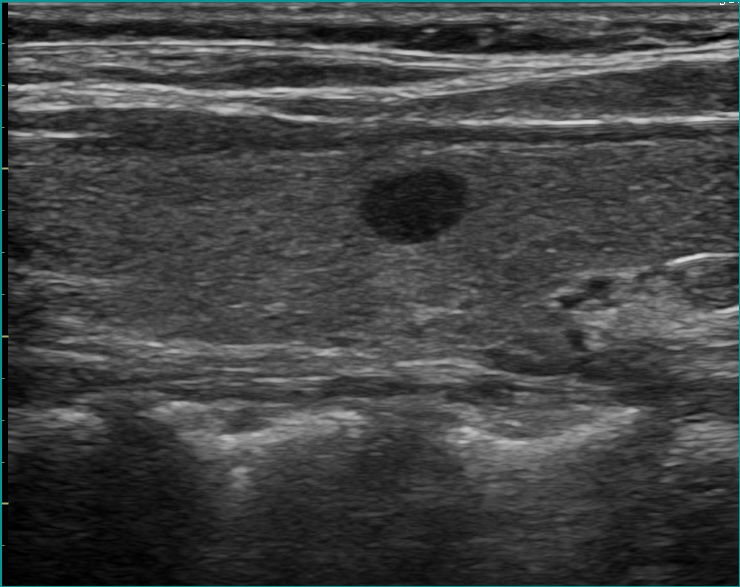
Neck ultrasound for thyroid disease.
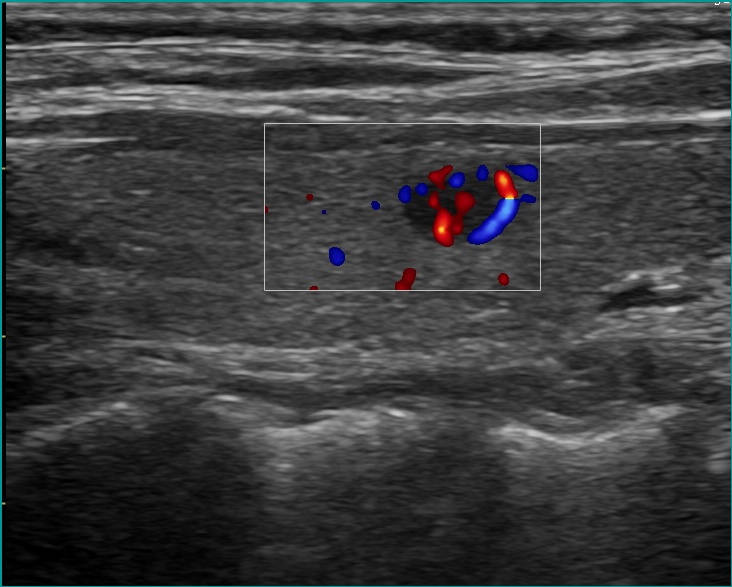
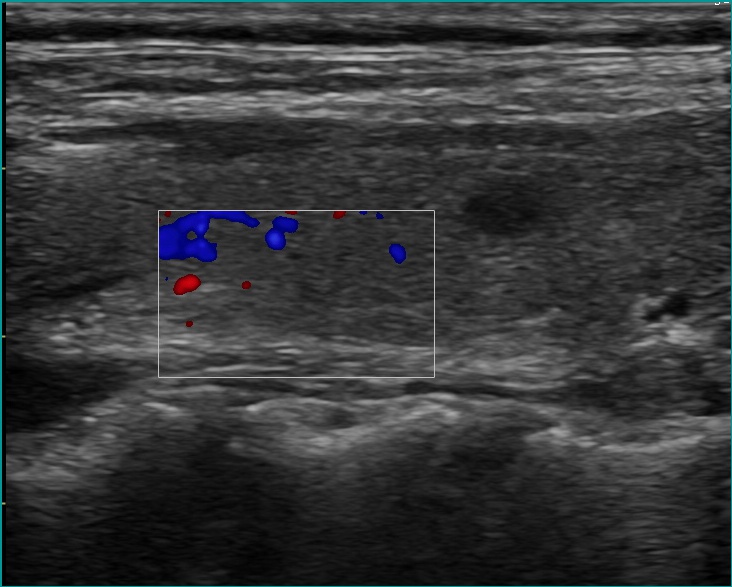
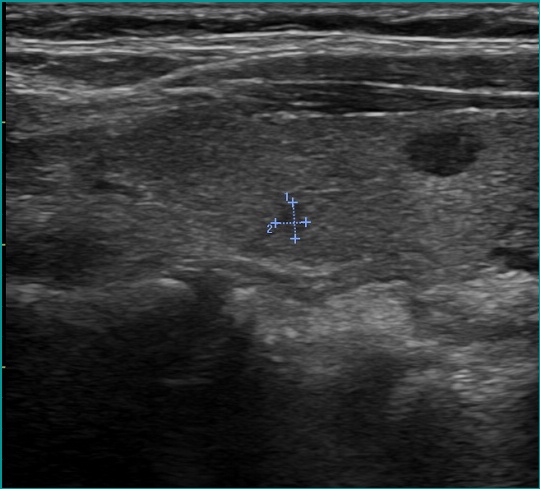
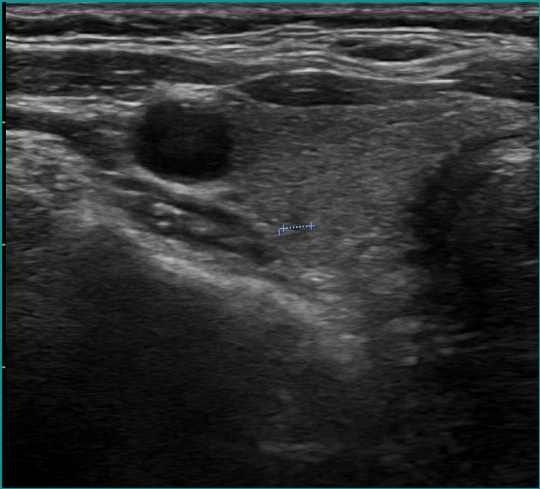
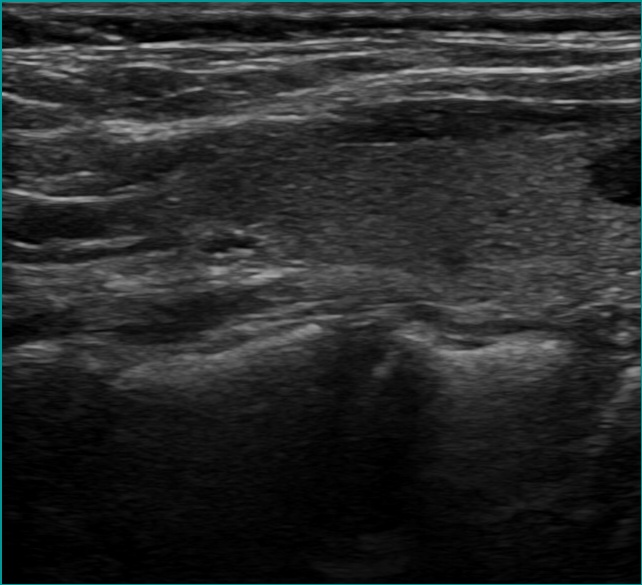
Grey-scale: images 1, 4, 5 and 6. Colour Doppler: images 2 and 3. Transverse: image 5. Longitudinal: images 1, 2, 3, 4 and 6. Calipers on images 4 and 5.
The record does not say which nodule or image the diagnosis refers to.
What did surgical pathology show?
The patient had thyroid surgery, and histology showed a malignant tumour.